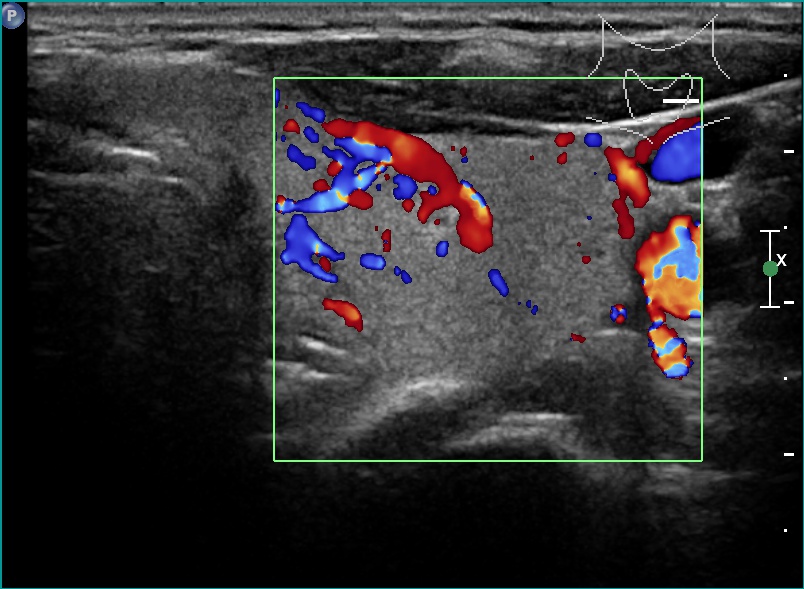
Thyroid sonography.
Image 1: Colour Doppler, transverse.
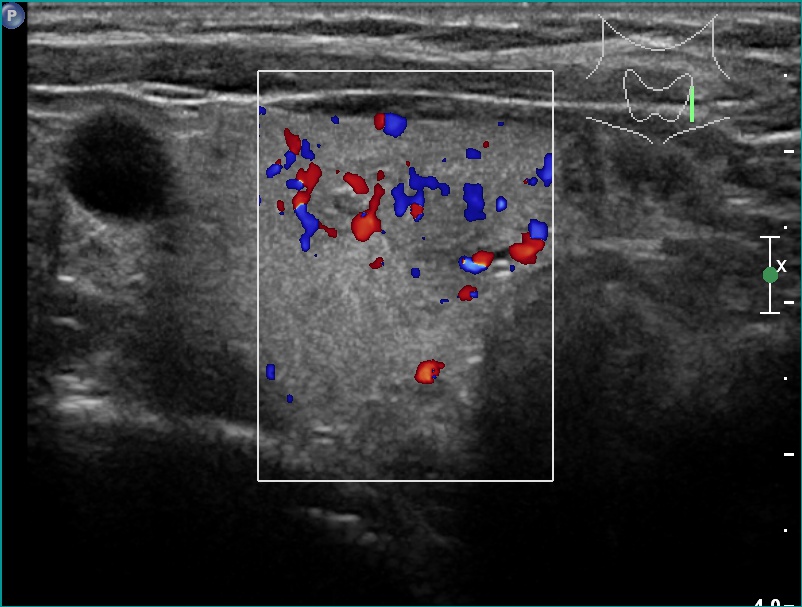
Image 2: Colour Doppler.
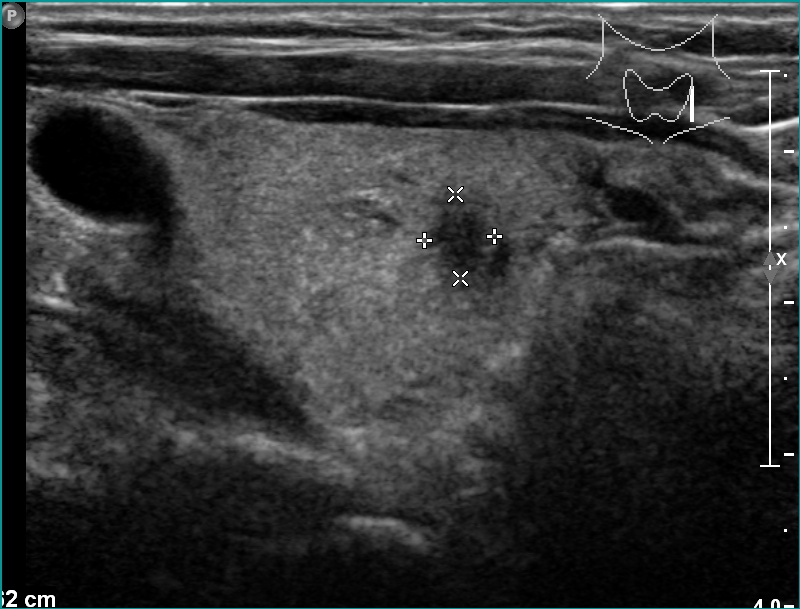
Image 3: B-mode, with calipers.
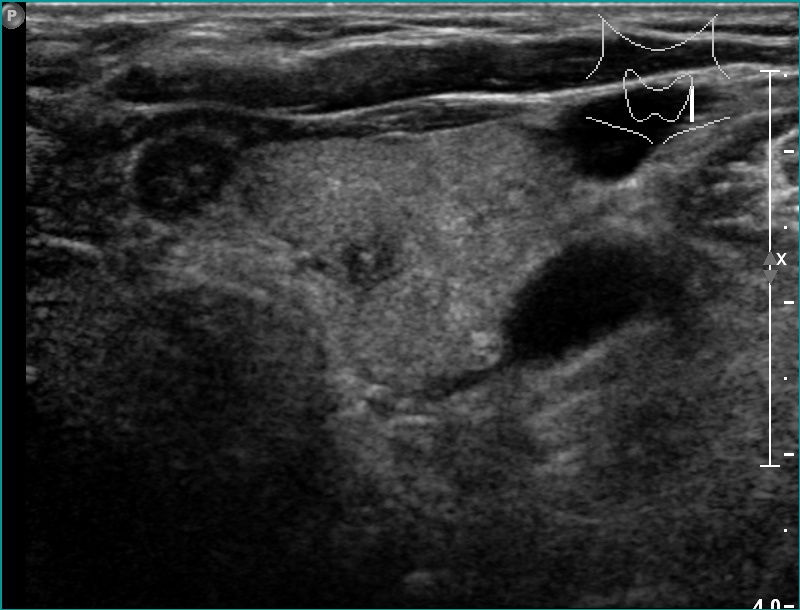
Image 4: B-mode.
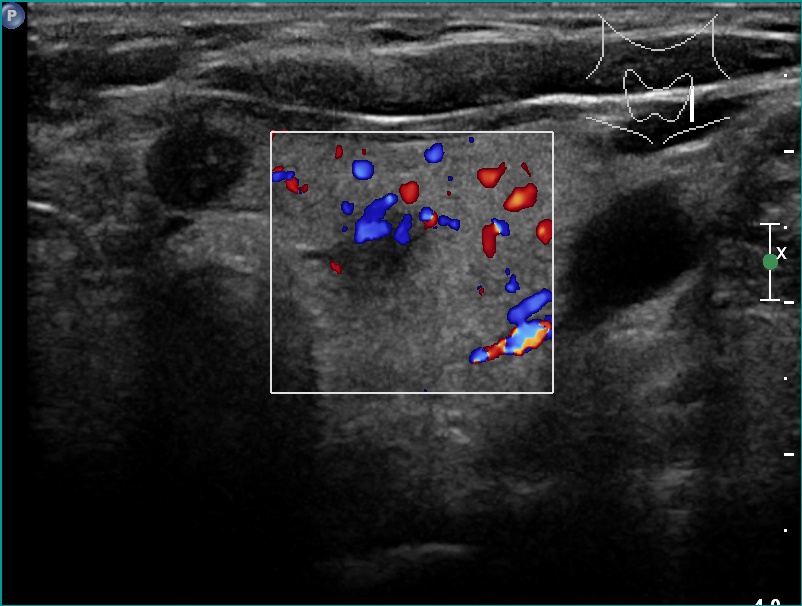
Image 5: Colour Doppler.
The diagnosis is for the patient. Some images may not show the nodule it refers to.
Surgical histology: benign.